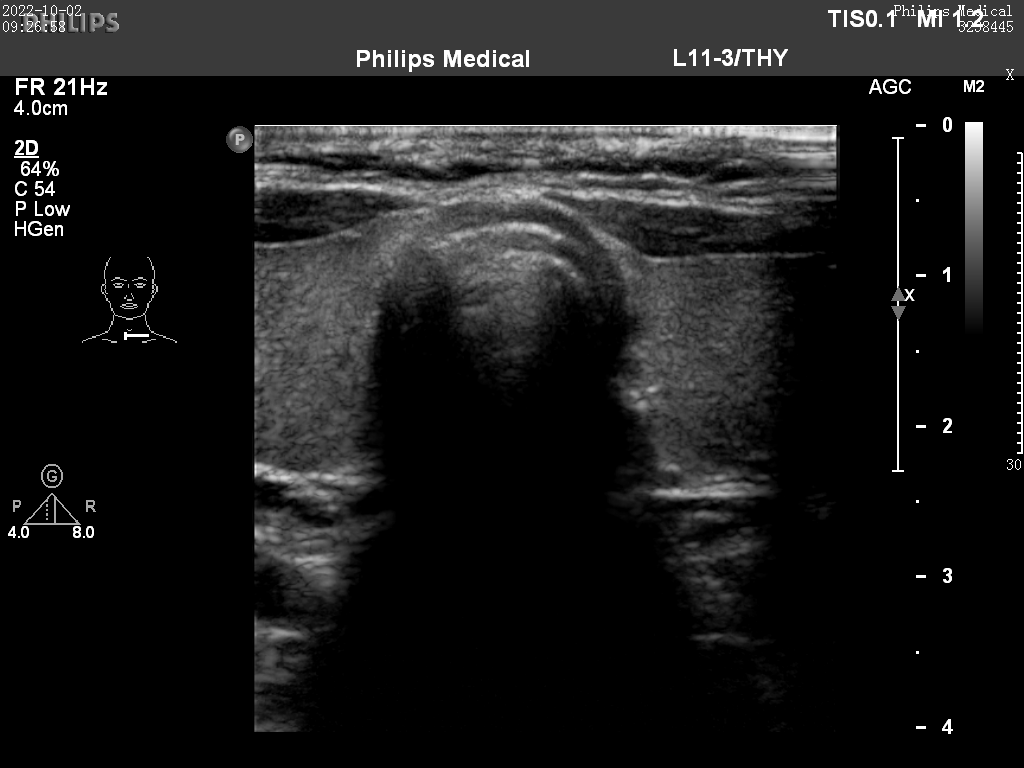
Ultrasound of the thyroid and neck.
Image 1: B-mode, transverse.
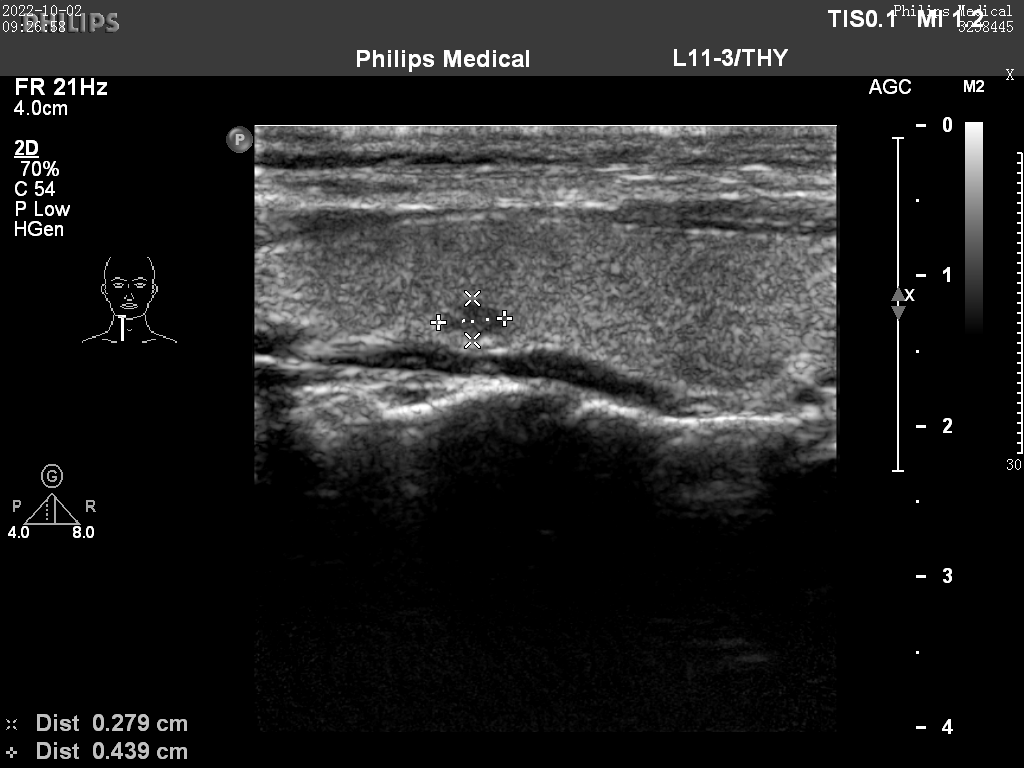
Image 2: B-mode, longitudinal, calipers placed.
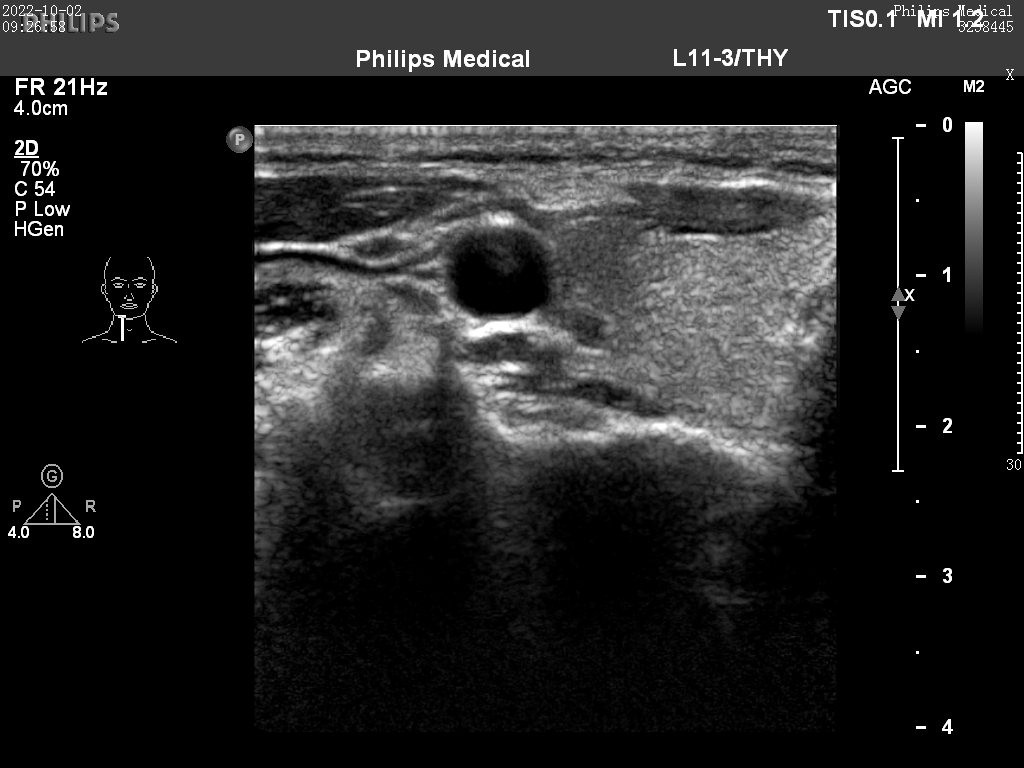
Image 3: B-mode.
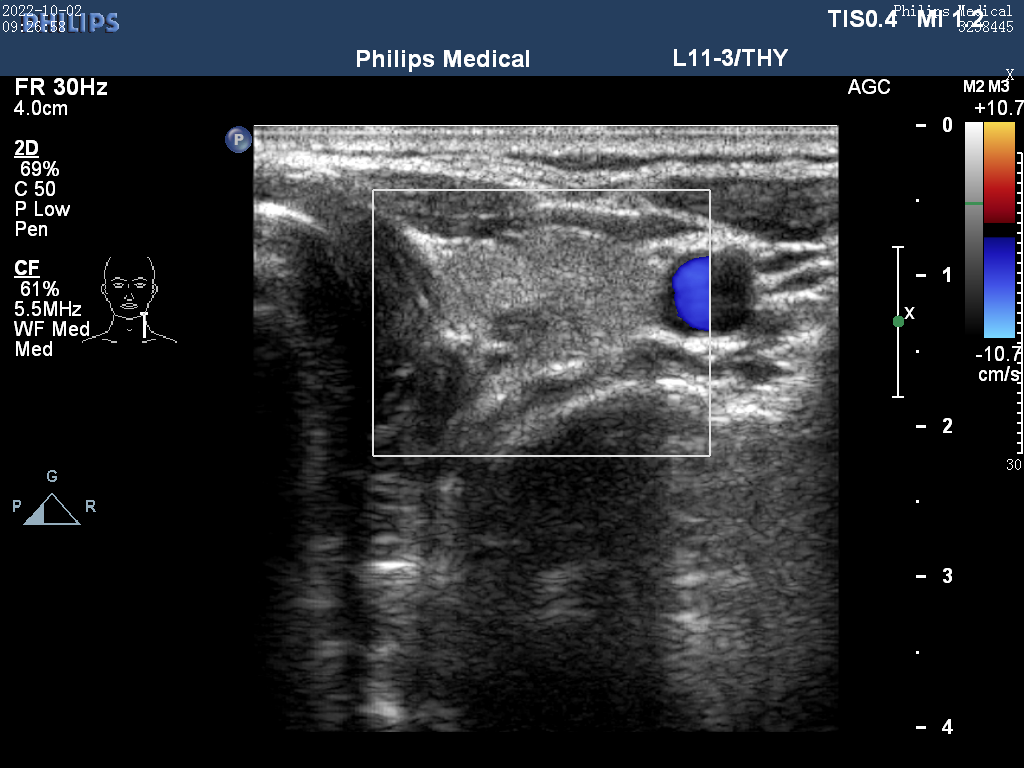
Image 4: Colour Doppler.
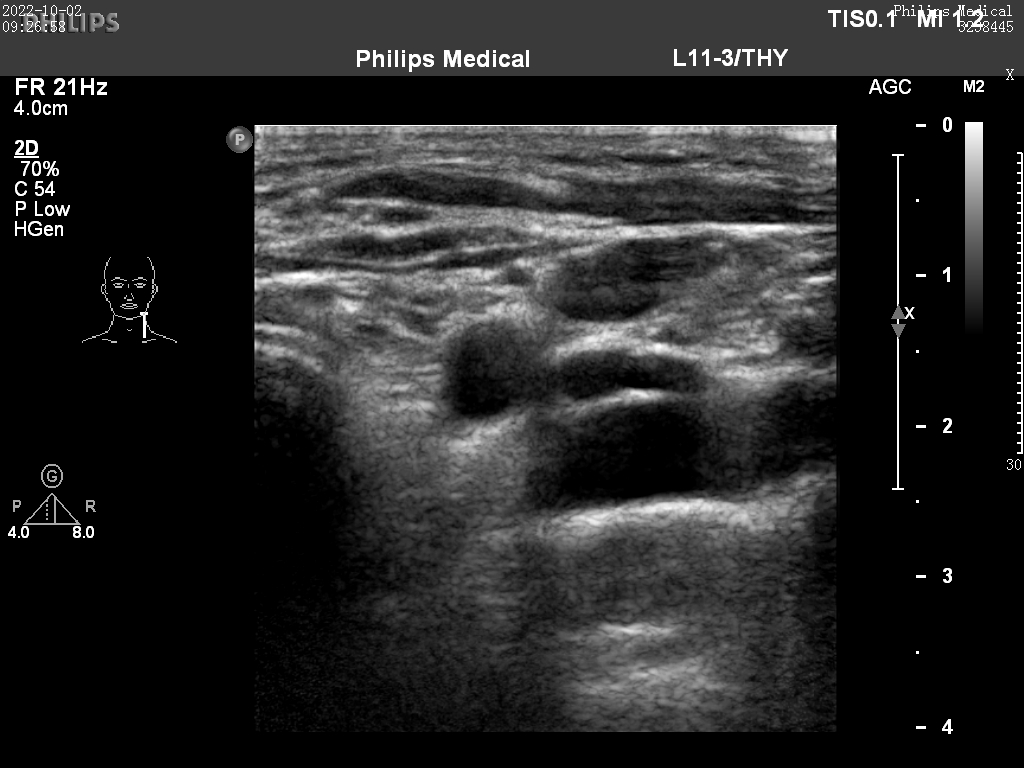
Image 5: B-mode.
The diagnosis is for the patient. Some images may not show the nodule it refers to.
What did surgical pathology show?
Malignant.